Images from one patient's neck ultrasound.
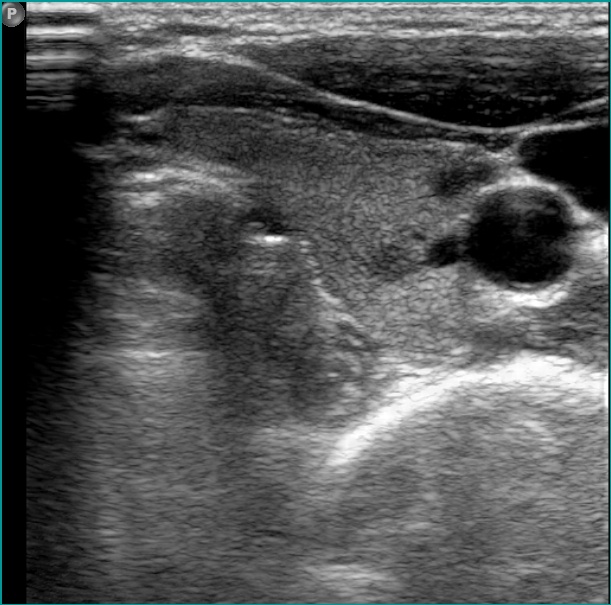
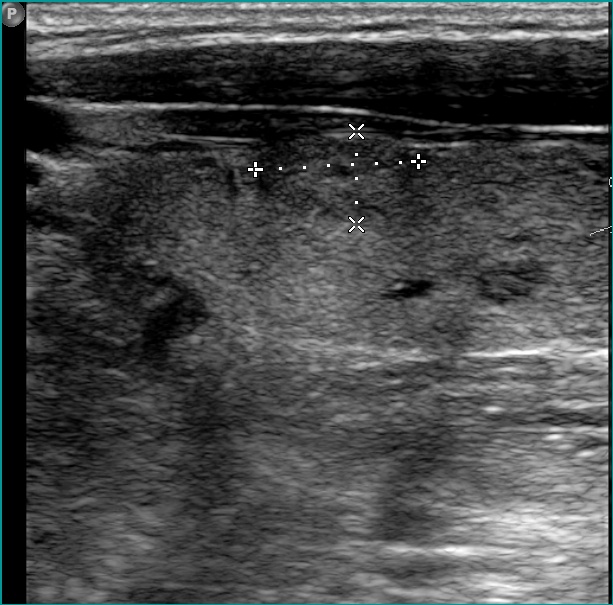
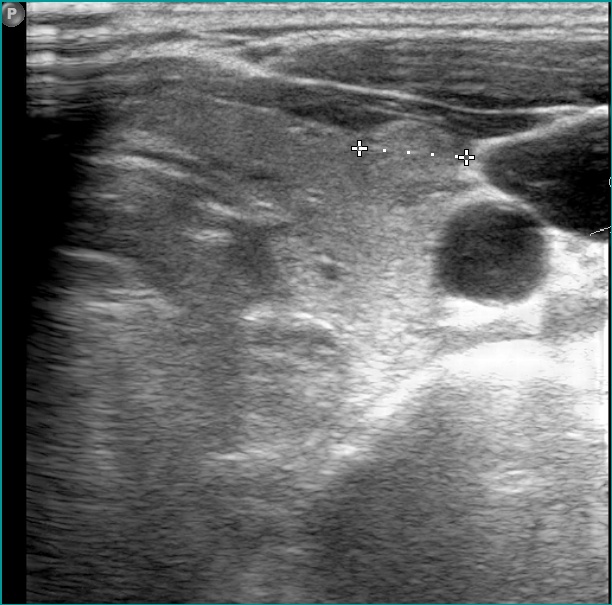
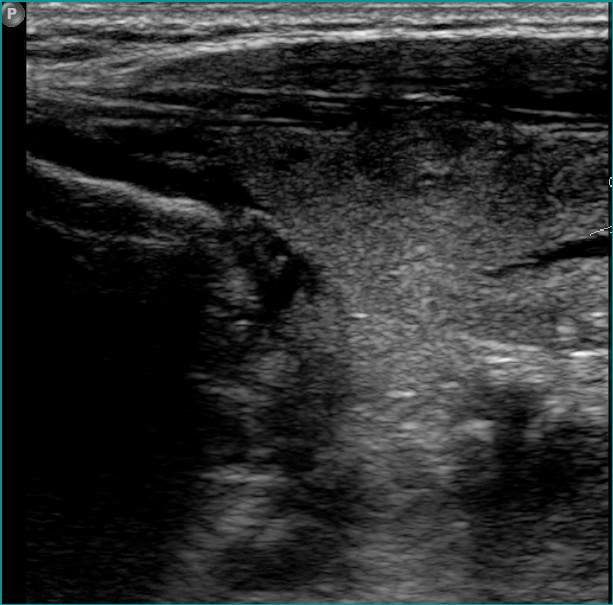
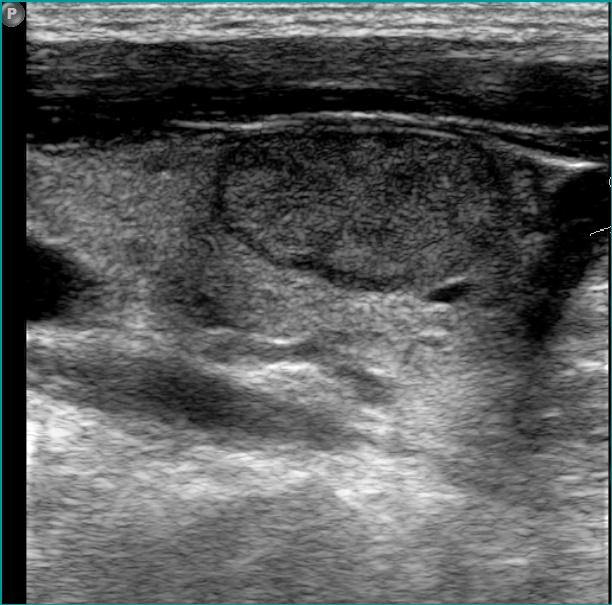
Grey-scale: all images. Transverse: images 1, 3 and 4. Calipers on images 2 and 3.
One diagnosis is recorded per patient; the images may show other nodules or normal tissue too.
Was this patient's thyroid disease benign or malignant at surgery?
Benign.